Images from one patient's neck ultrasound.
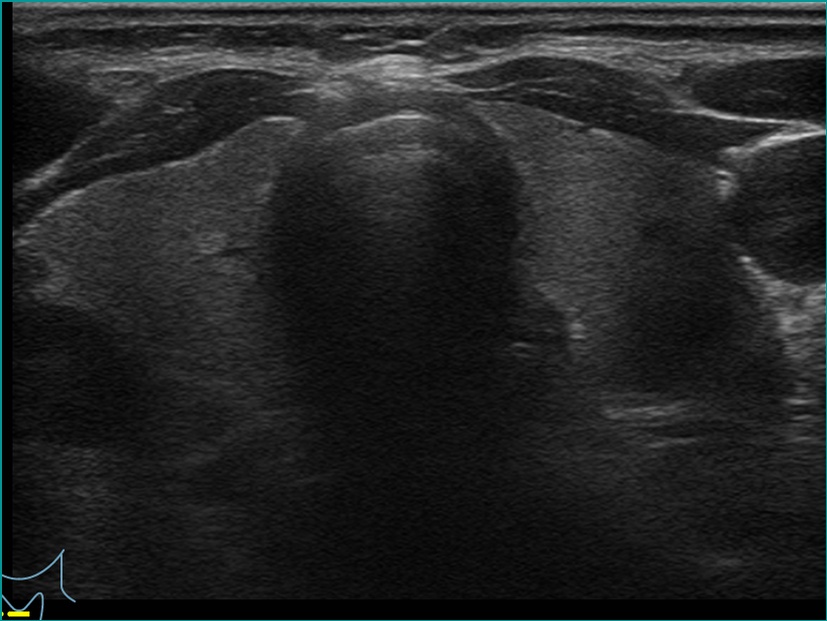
Image 1: Grey-scale, transverse.
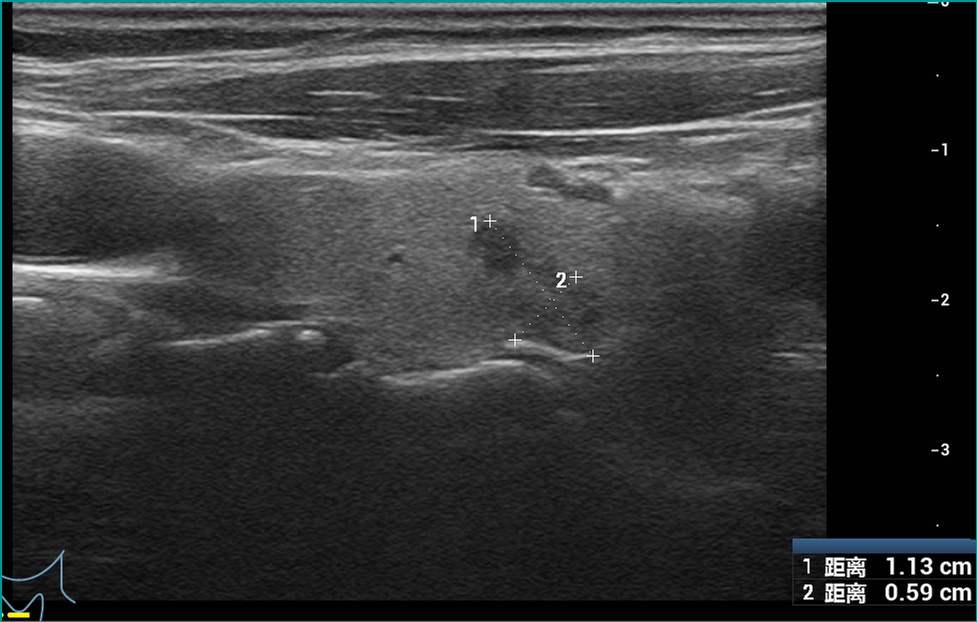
Image 2: Grey-scale, longitudinal, calipers placed.
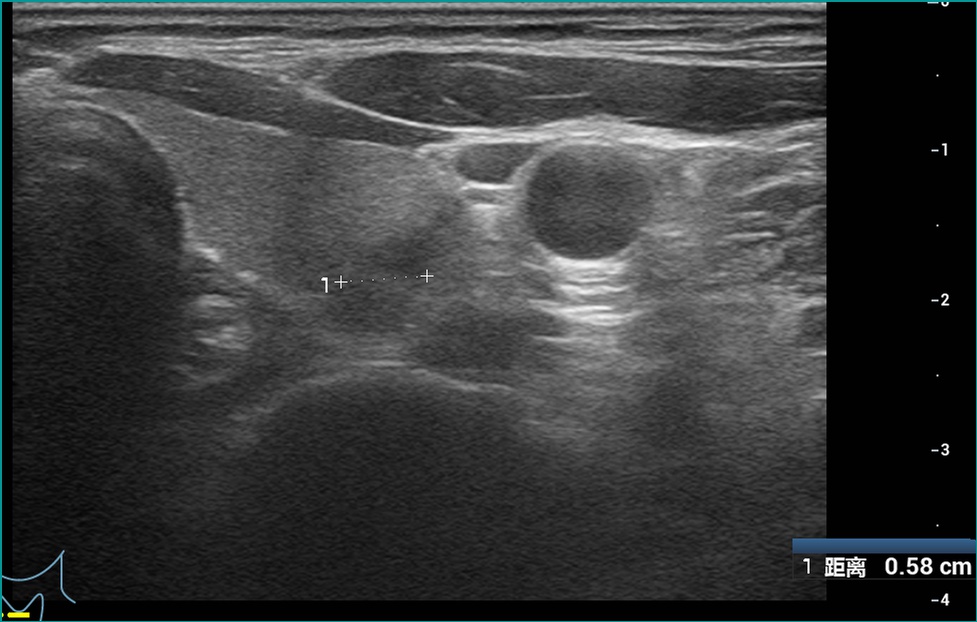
Image 3: Grey-scale, transverse, calipers placed.
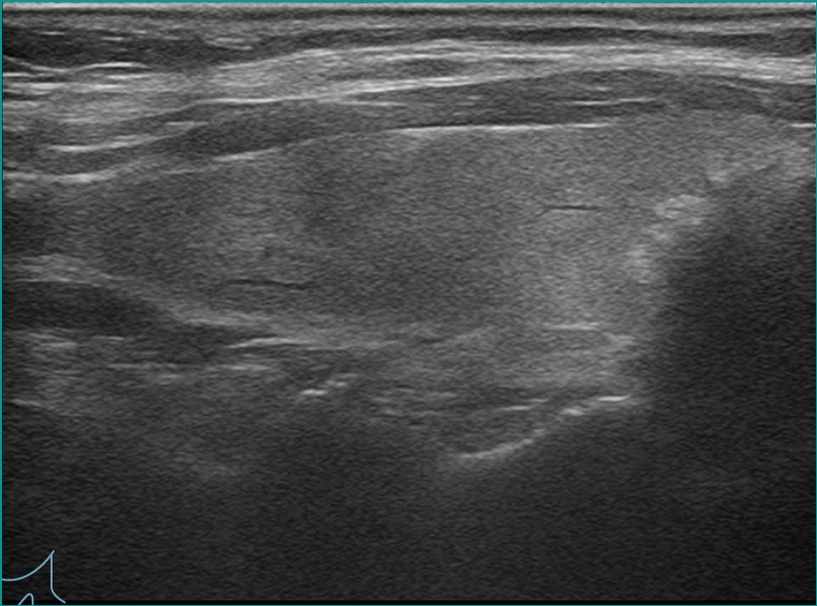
Image 4: Grey-scale.
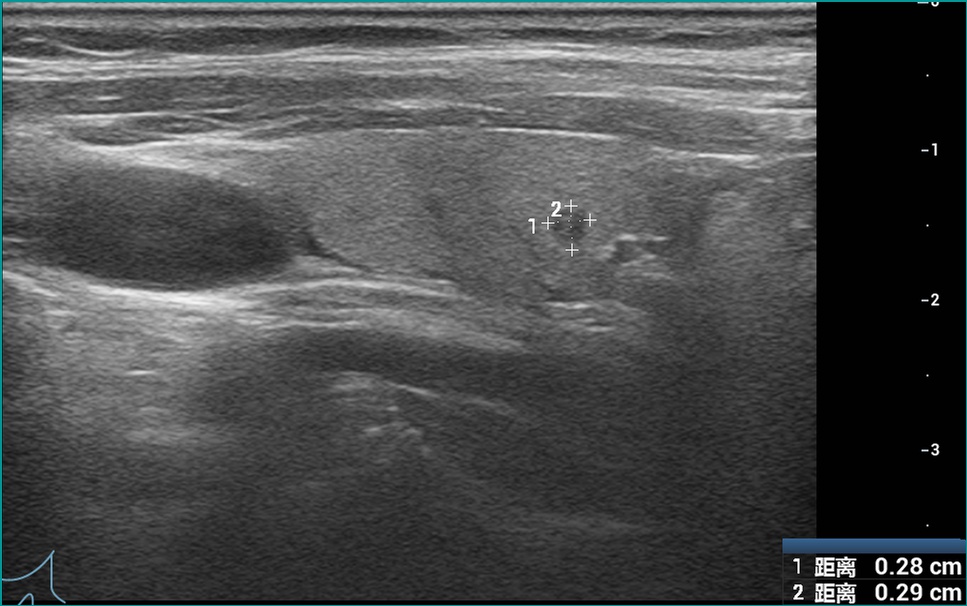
Image 5: Grey-scale, calipers placed.
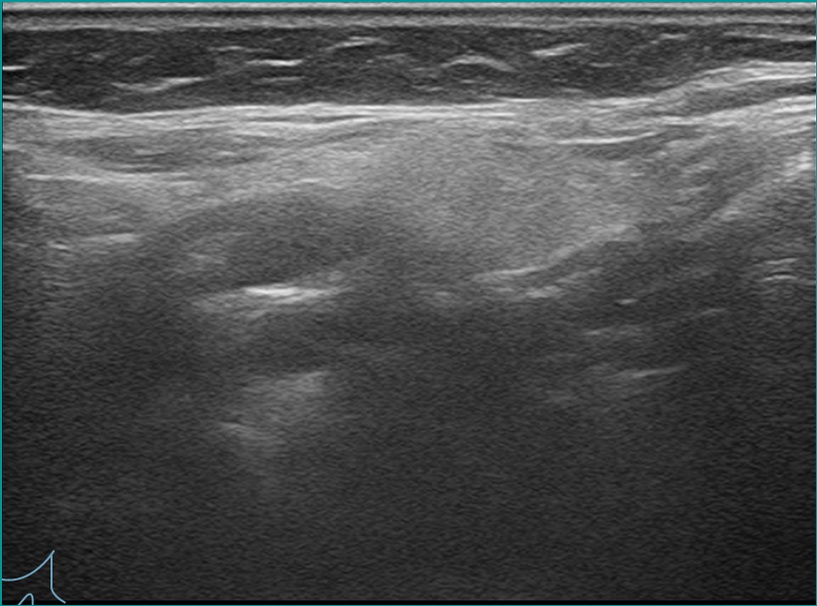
Image 6: Grey-scale.
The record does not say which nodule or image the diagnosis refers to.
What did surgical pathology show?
Surgical histology: malignant.